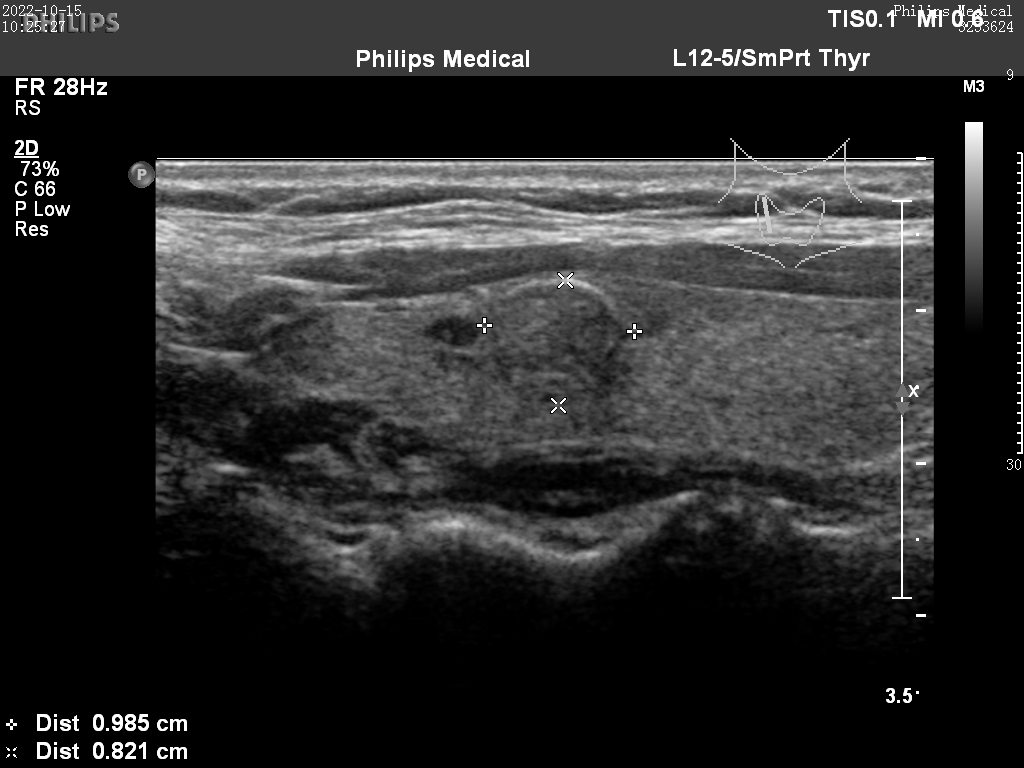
Neck ultrasound for thyroid disease.
Image 1: Grey-scale, longitudinal, calipers placed.
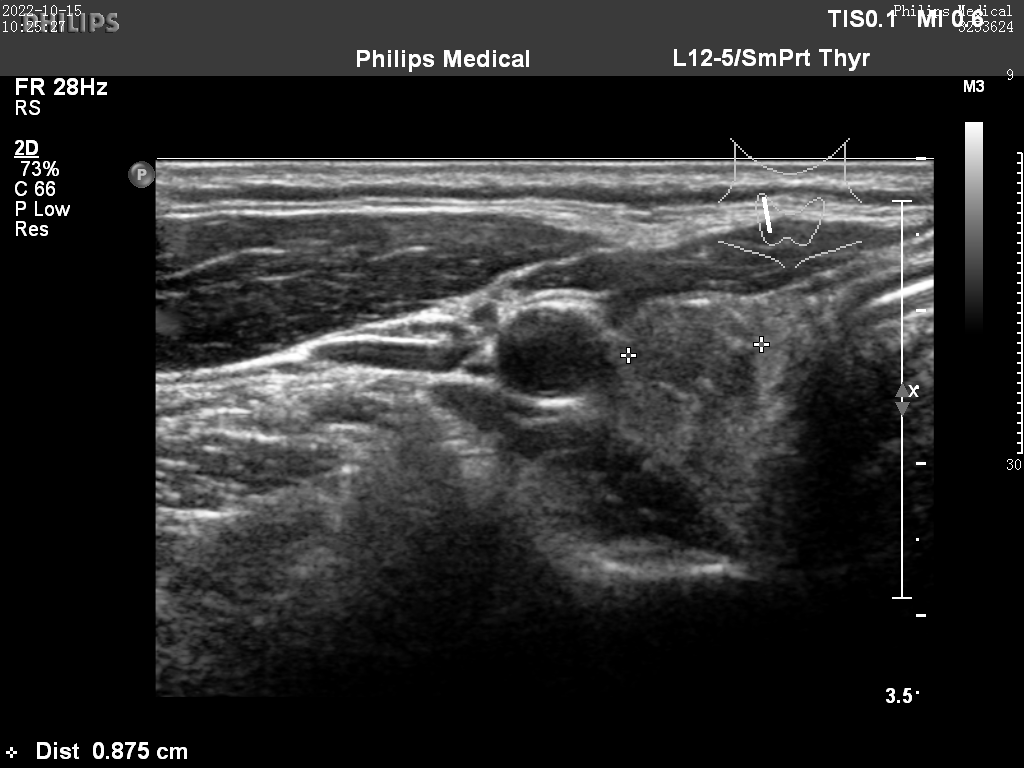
Image 2: Grey-scale, calipers placed.
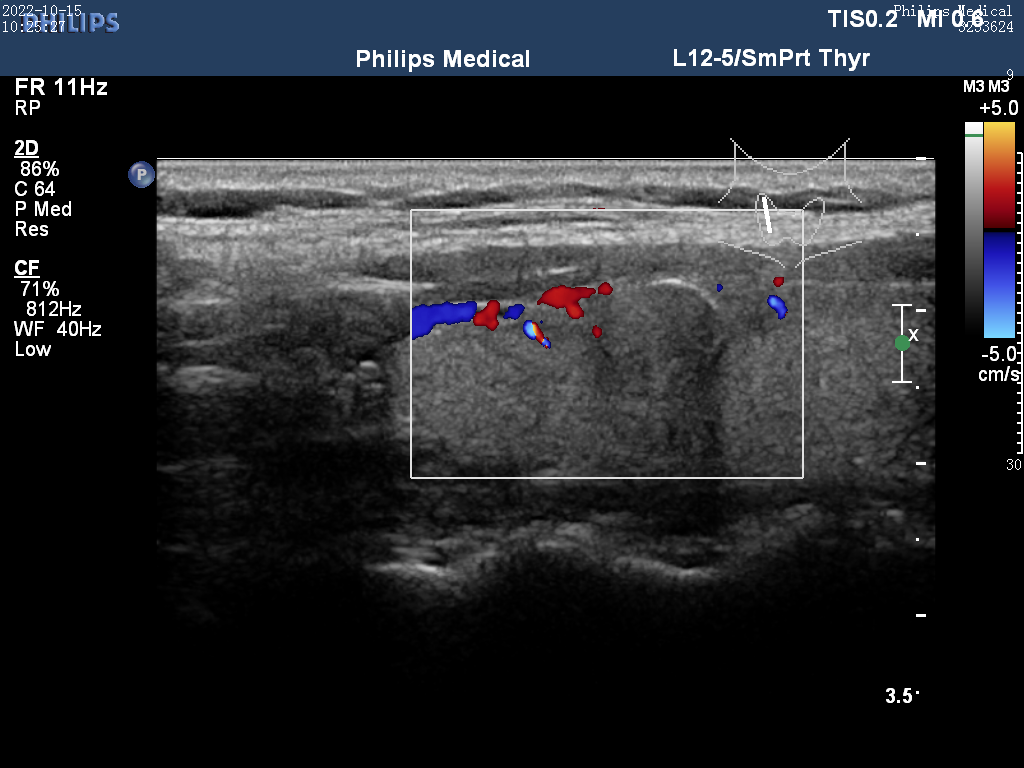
Image 3: Colour Doppler.
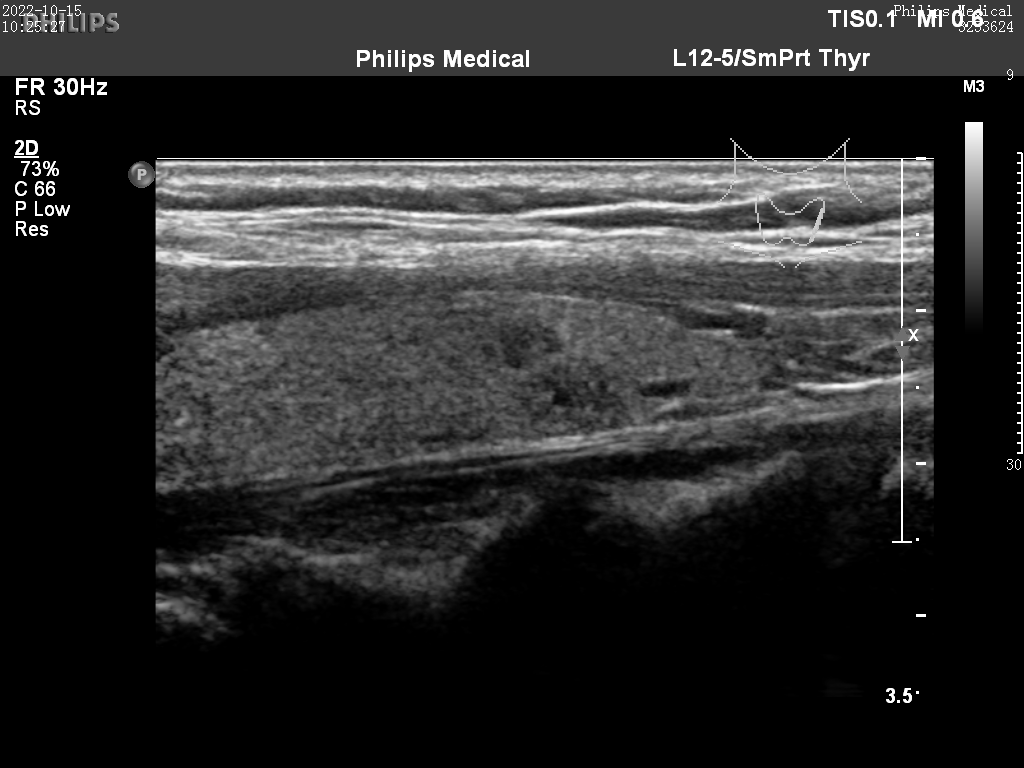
Image 4: Grey-scale.
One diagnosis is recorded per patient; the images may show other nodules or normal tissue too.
Final histological diagnosis after thyroidectomy: benign.